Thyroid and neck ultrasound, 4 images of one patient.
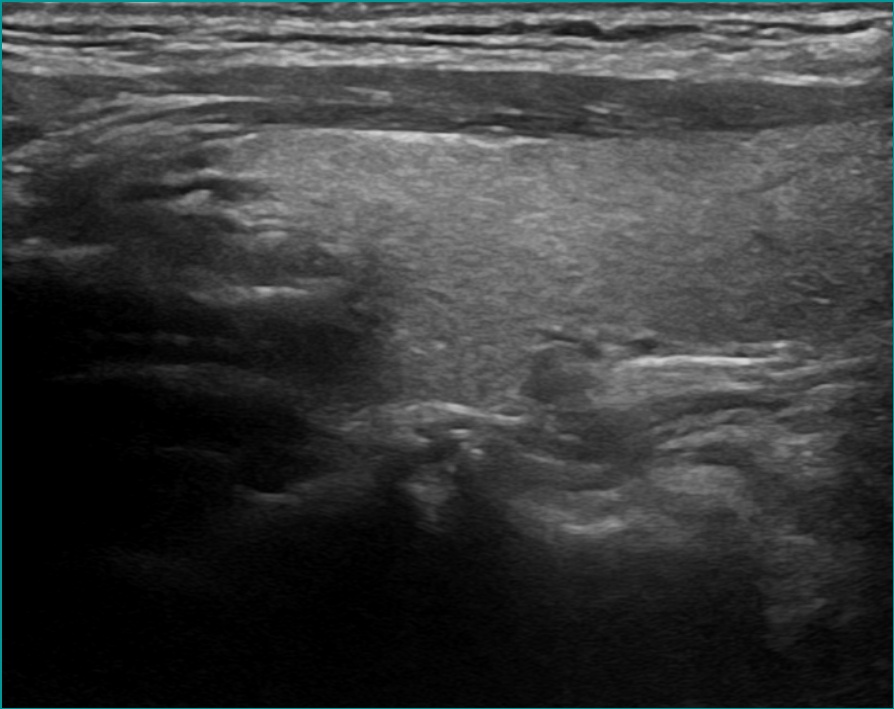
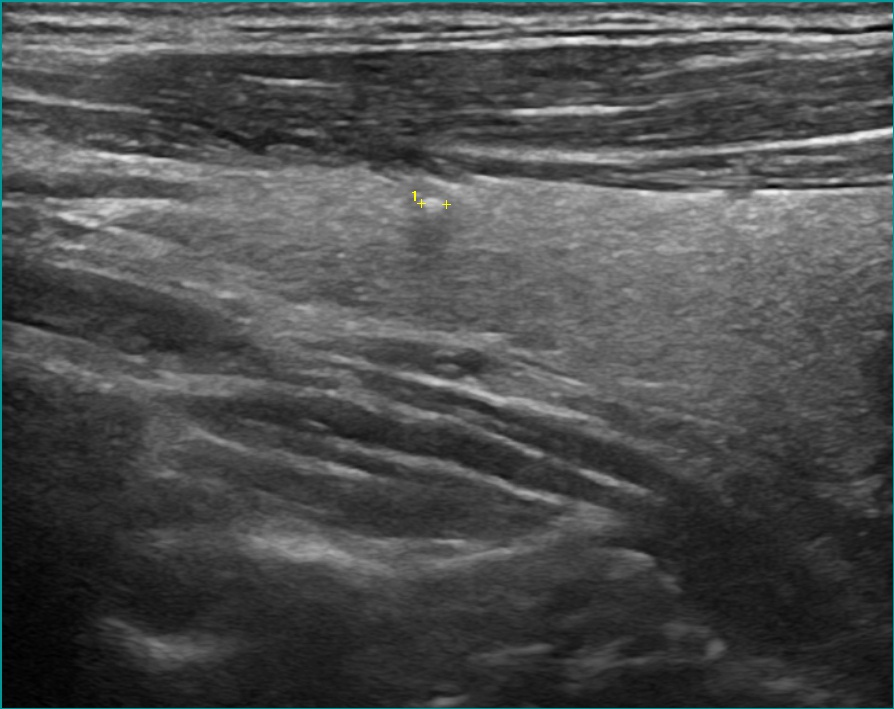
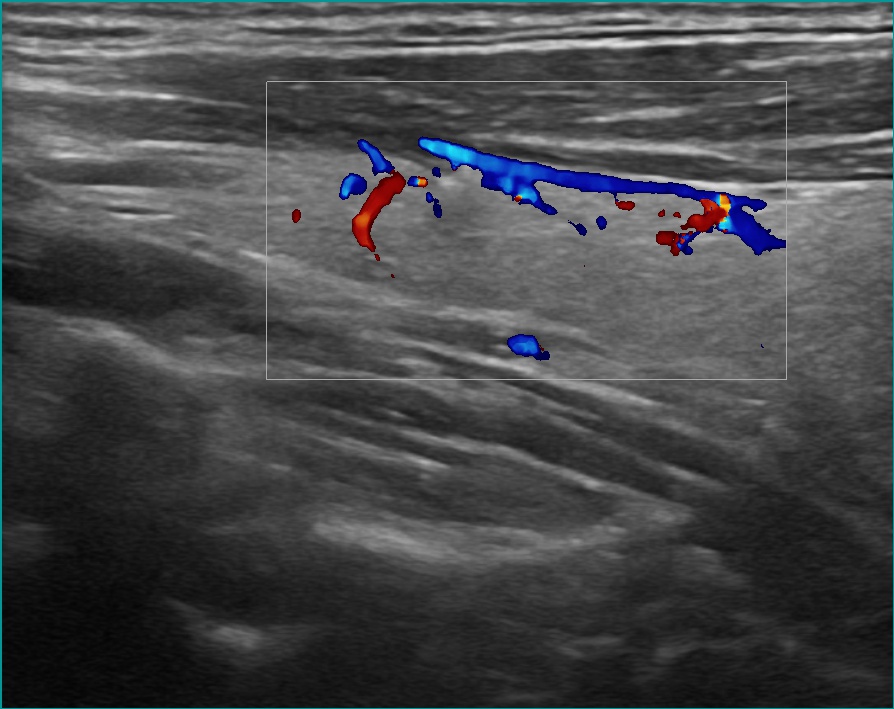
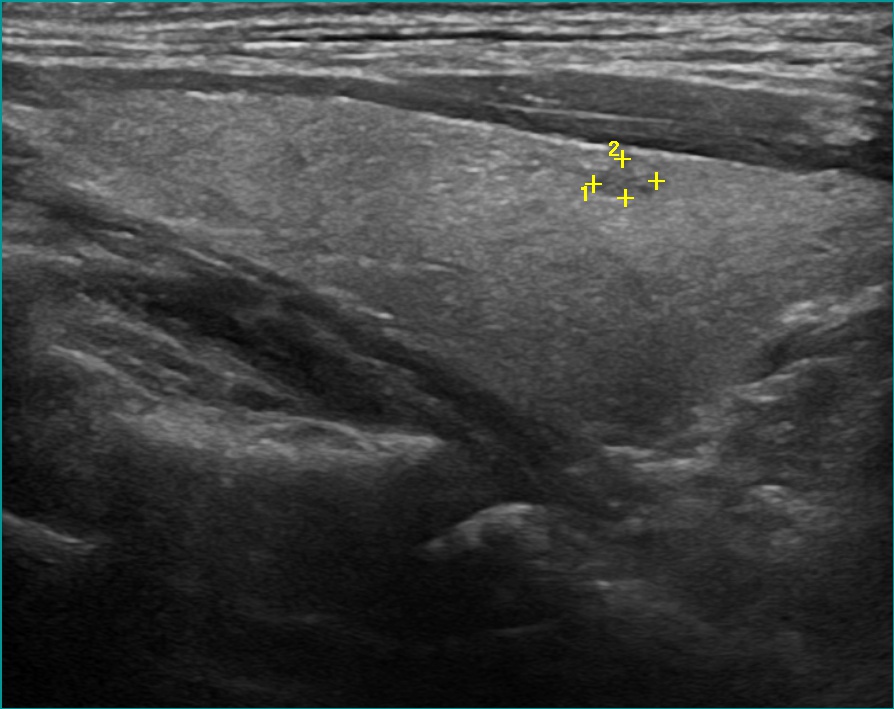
Grey-scale: images 1, 2 and 4. Colour Doppler: image 3. Longitudinal: all images. Calipers on images 2 and 4.
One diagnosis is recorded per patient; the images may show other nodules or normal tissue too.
Histology (surgical specimen): benign.